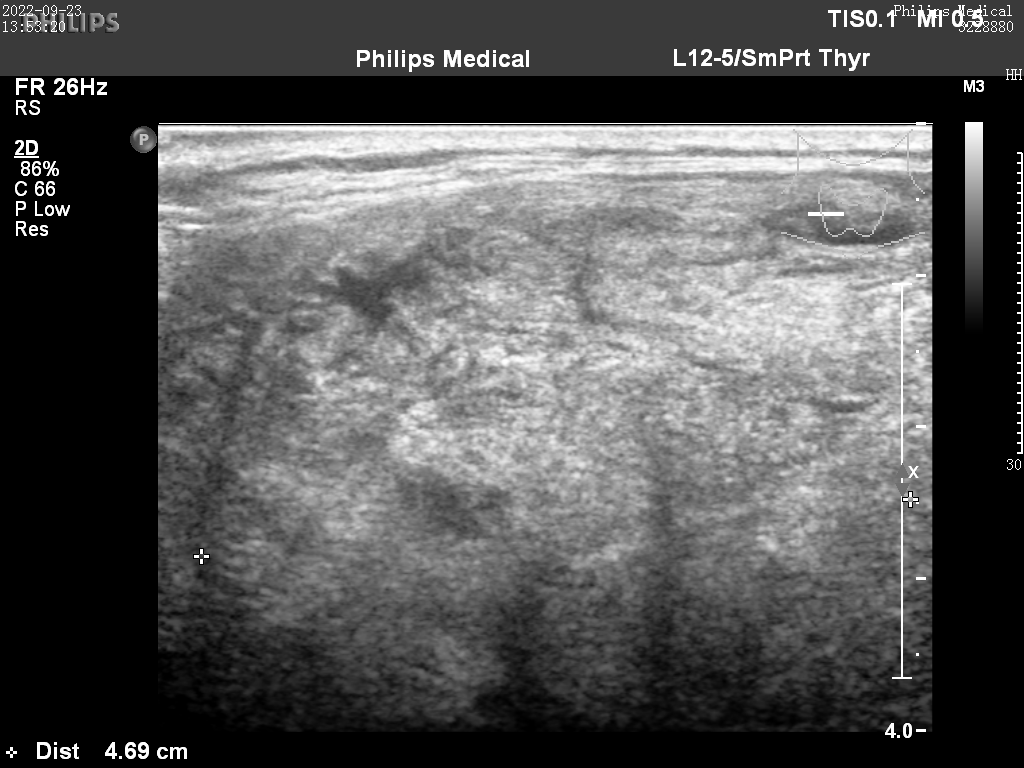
Thyroid ultrasound examination.
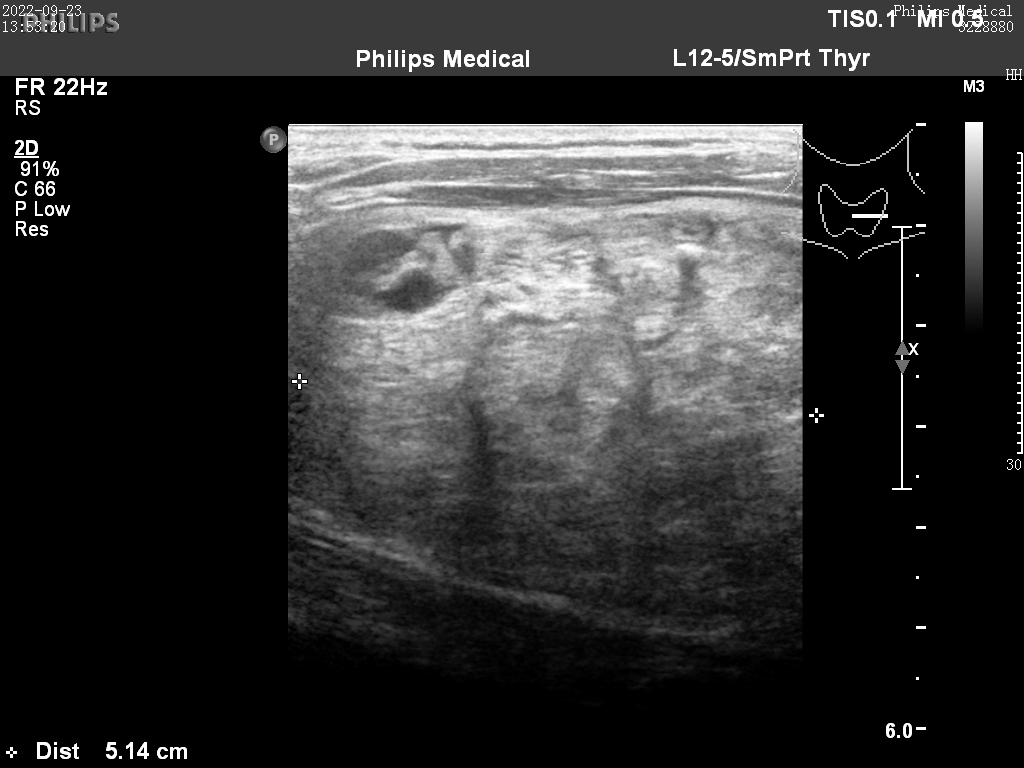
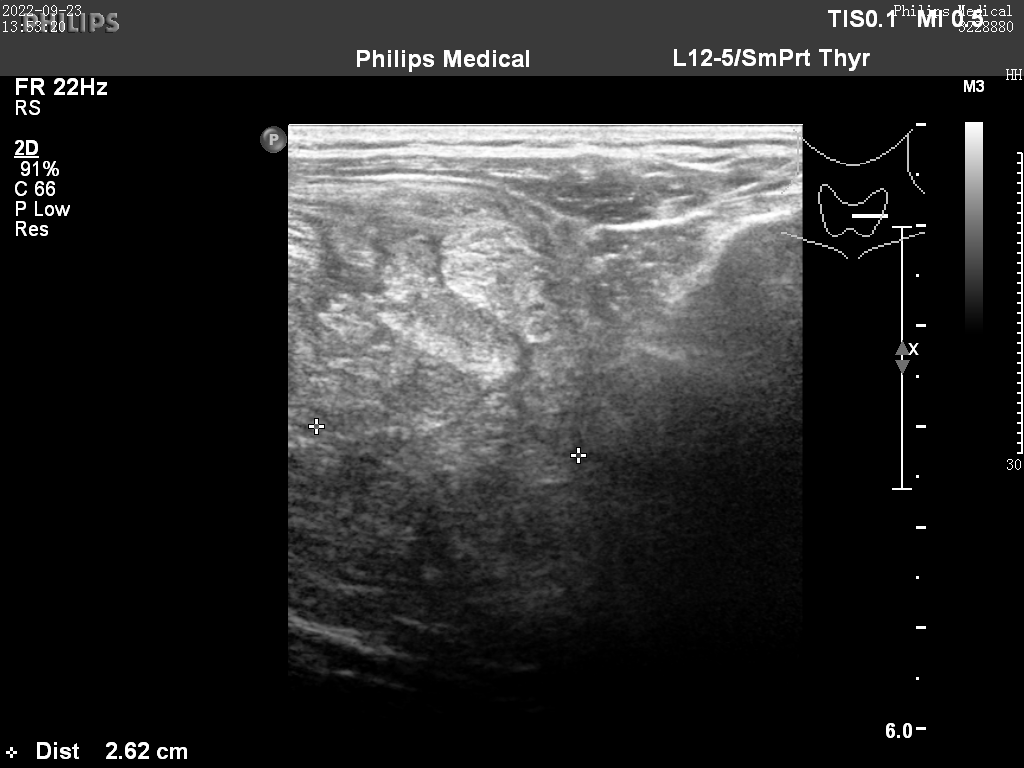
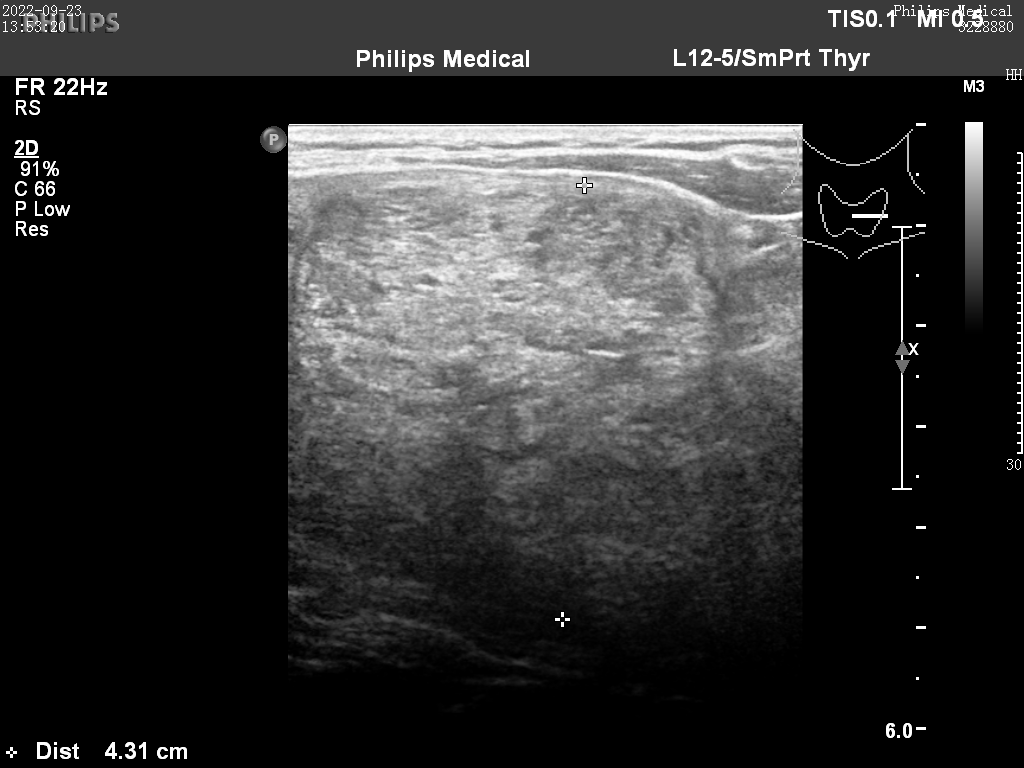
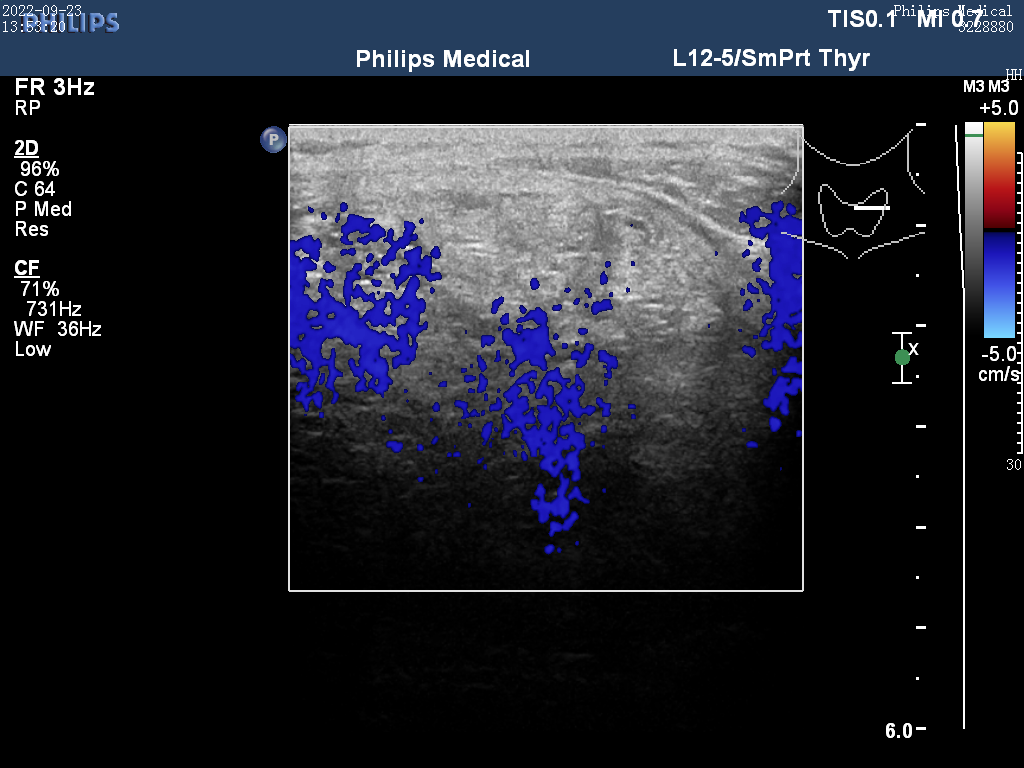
B-mode: images 1, 2, 3 and 4. Colour Doppler: image 5. Transverse: images 2, 4 and 5. Calipers on images 1, 2, 3 and 4.
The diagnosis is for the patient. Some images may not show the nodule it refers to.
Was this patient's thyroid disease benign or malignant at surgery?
Surgical histology: benign.